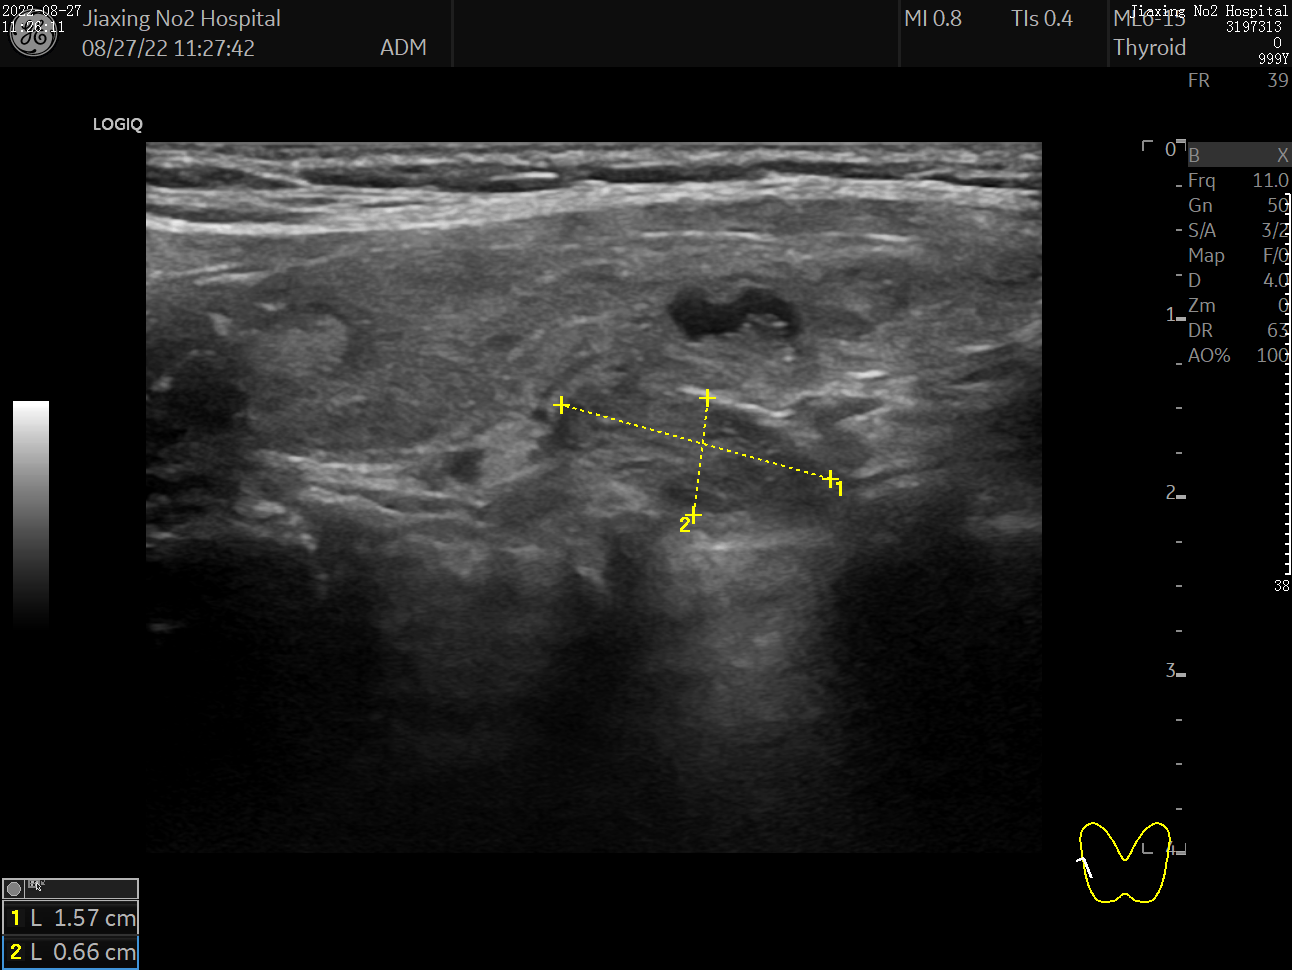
Thyroid and neck sonography.
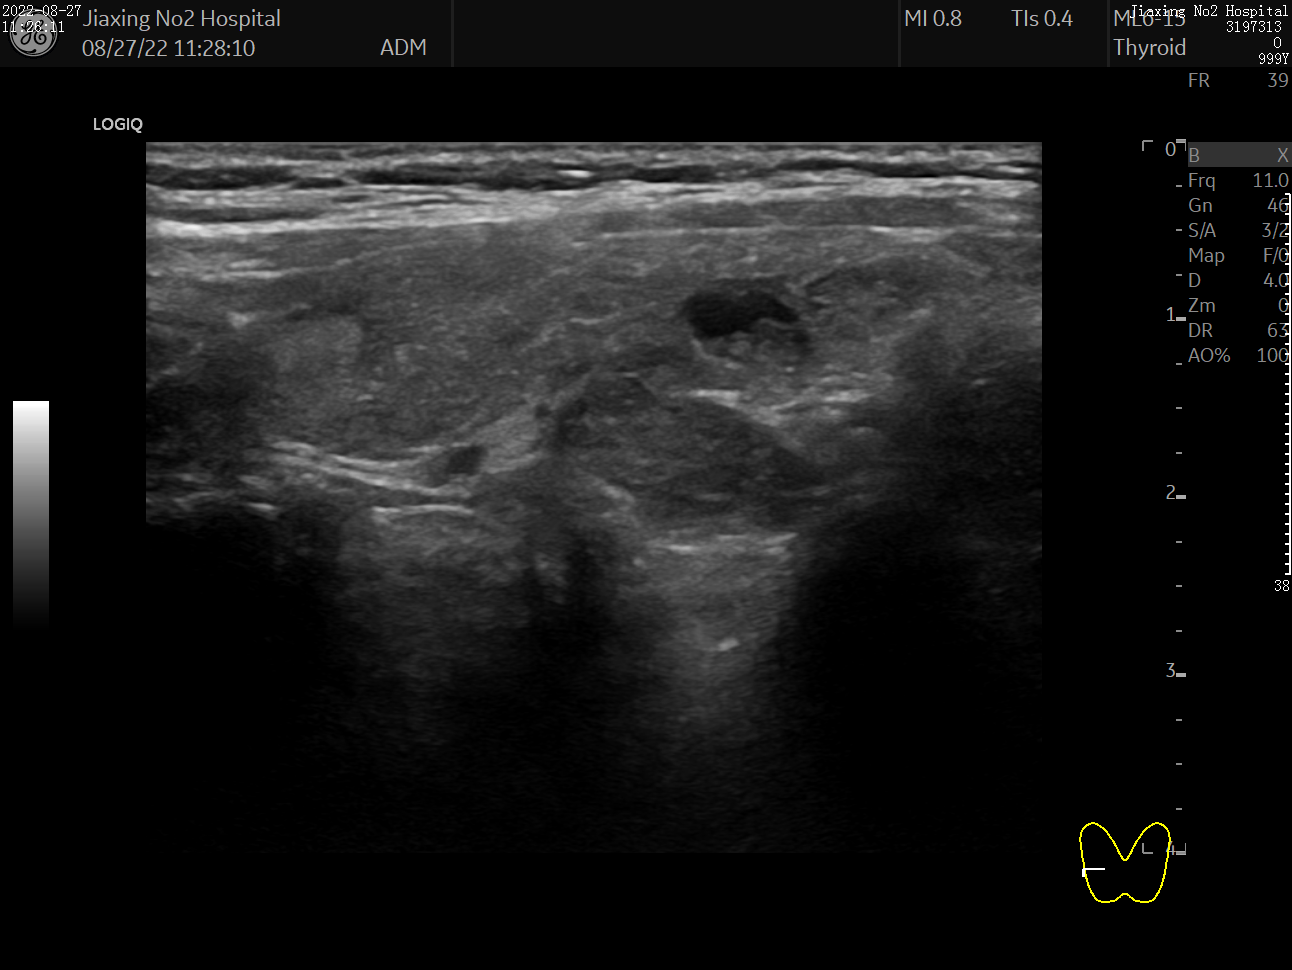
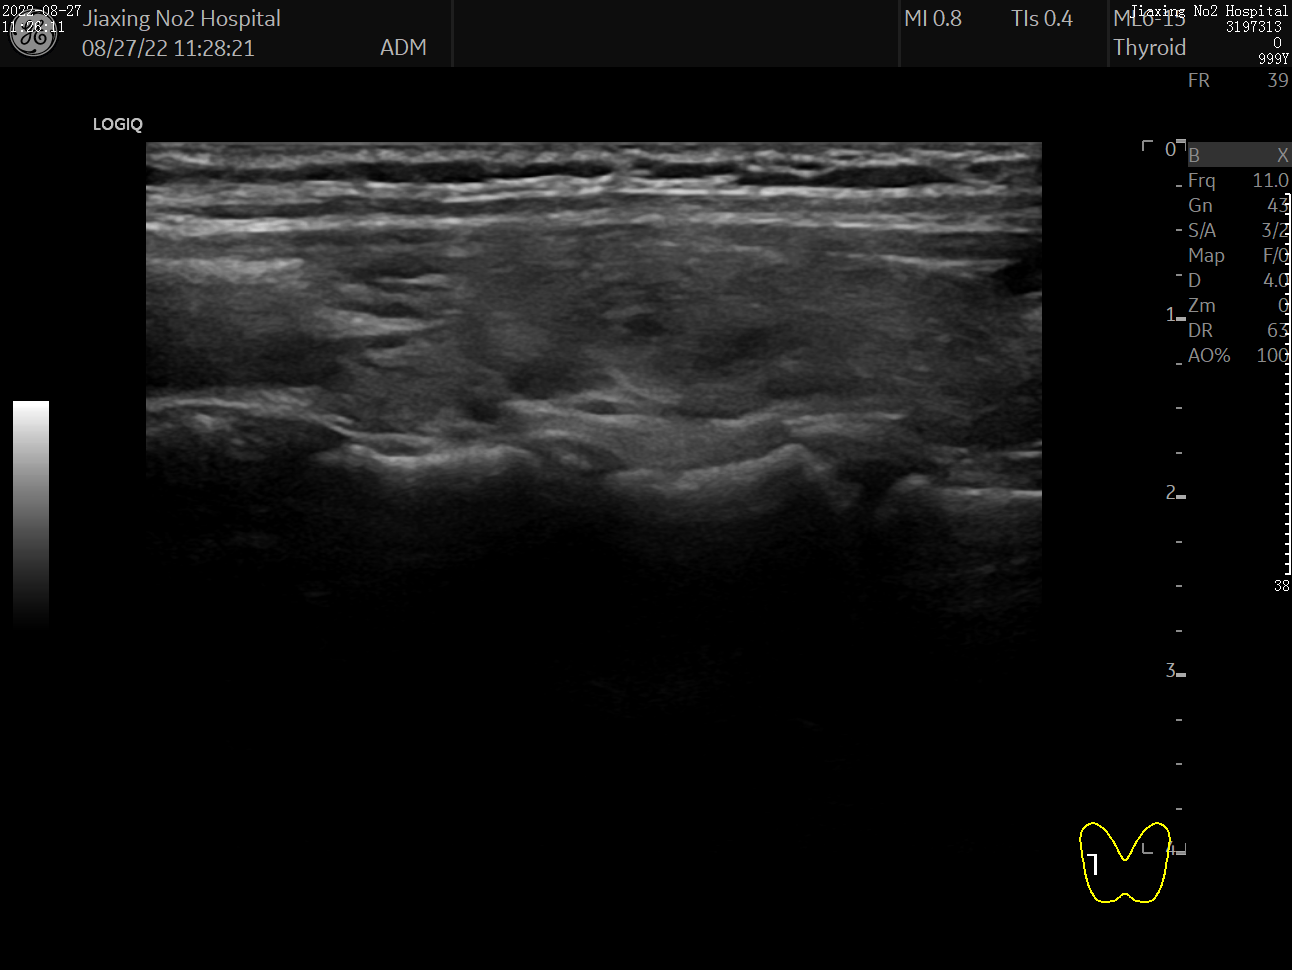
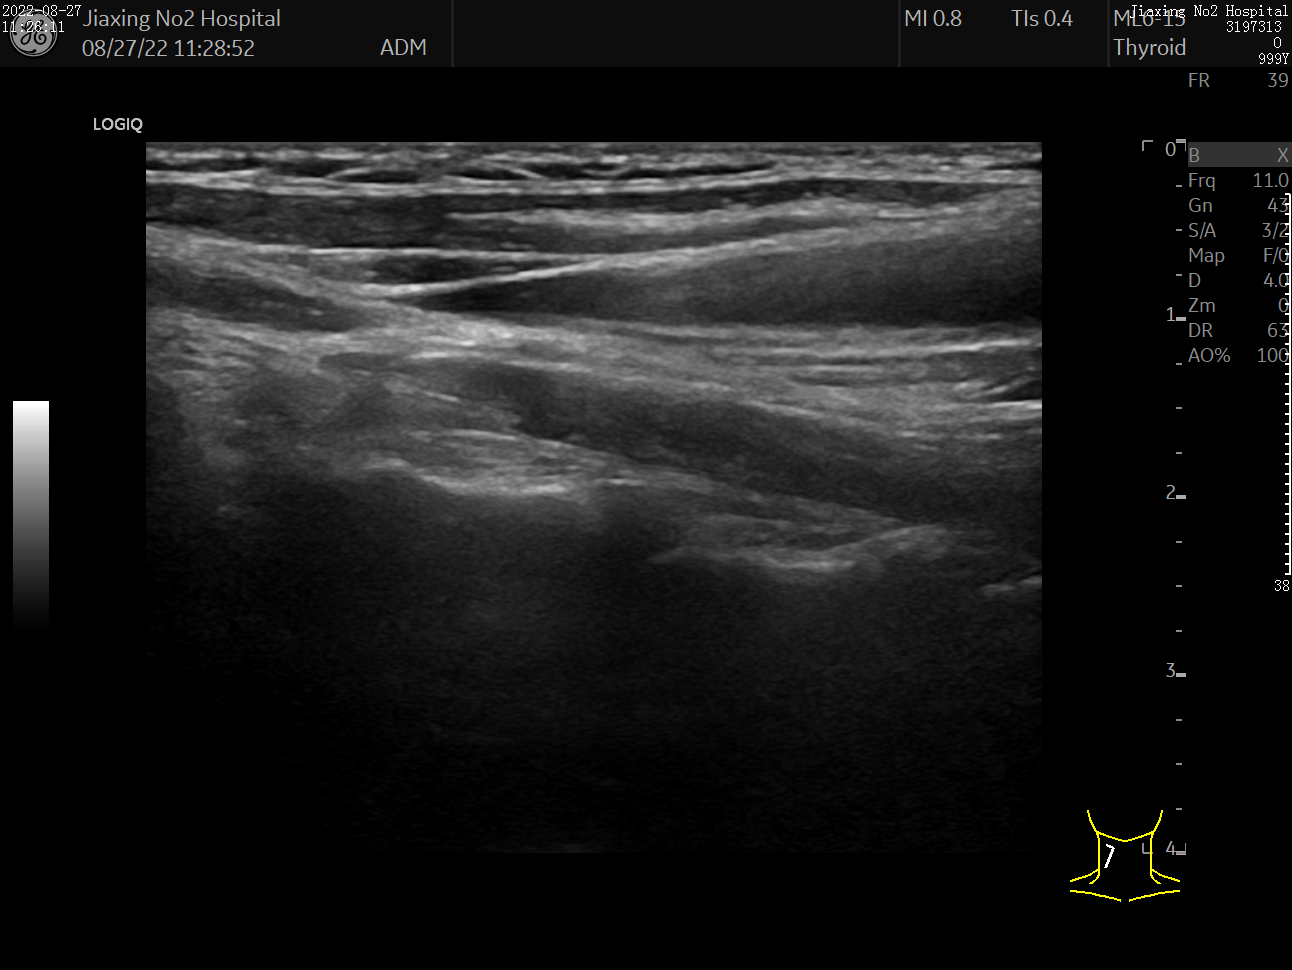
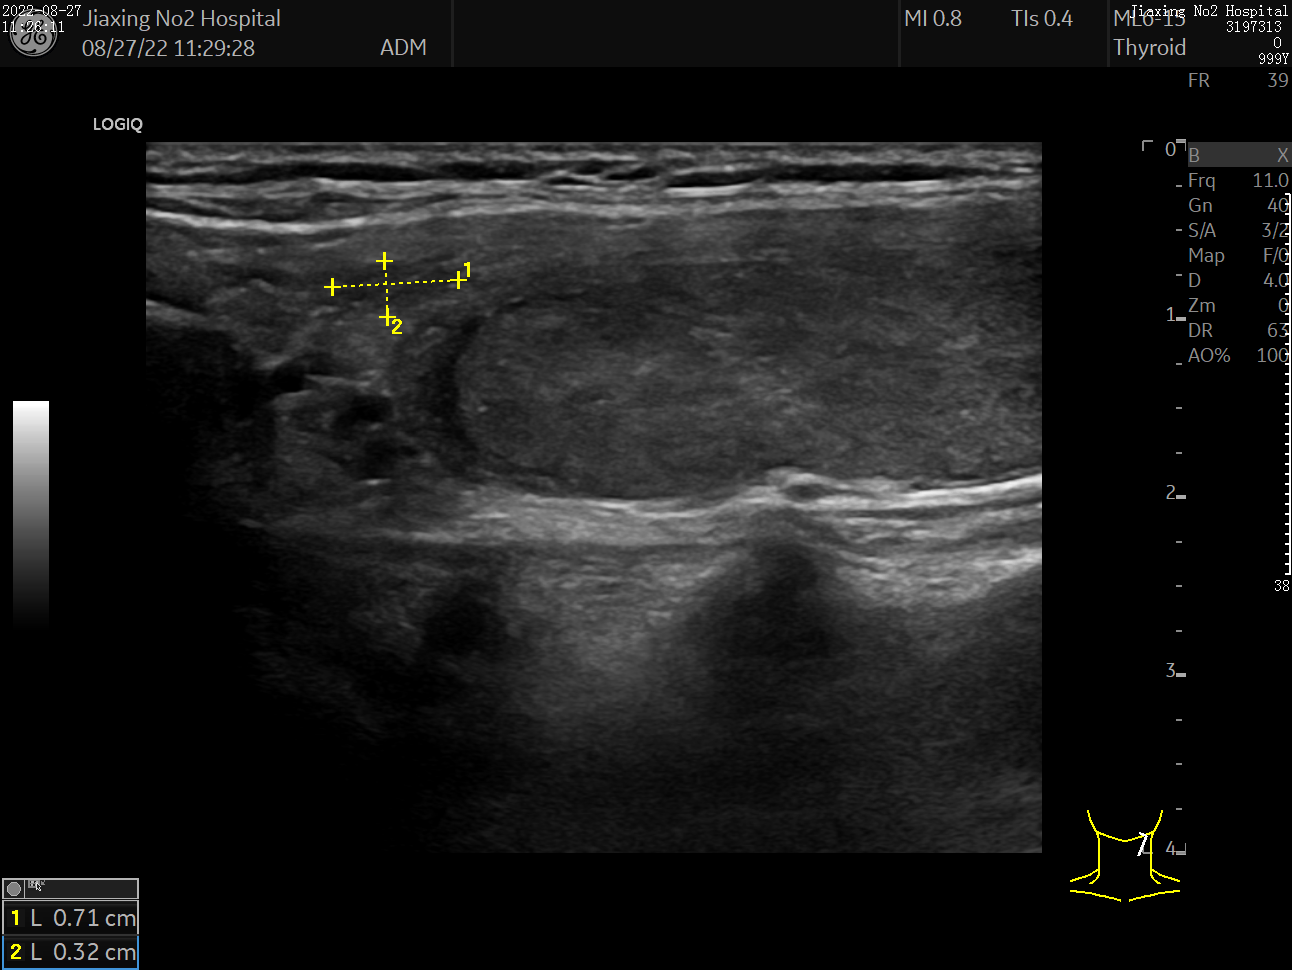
Grey-scale: all images. Longitudinal: image 3. Calipers are placed on images 1 and 5.
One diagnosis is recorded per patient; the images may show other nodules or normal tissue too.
Surgical histology: benign.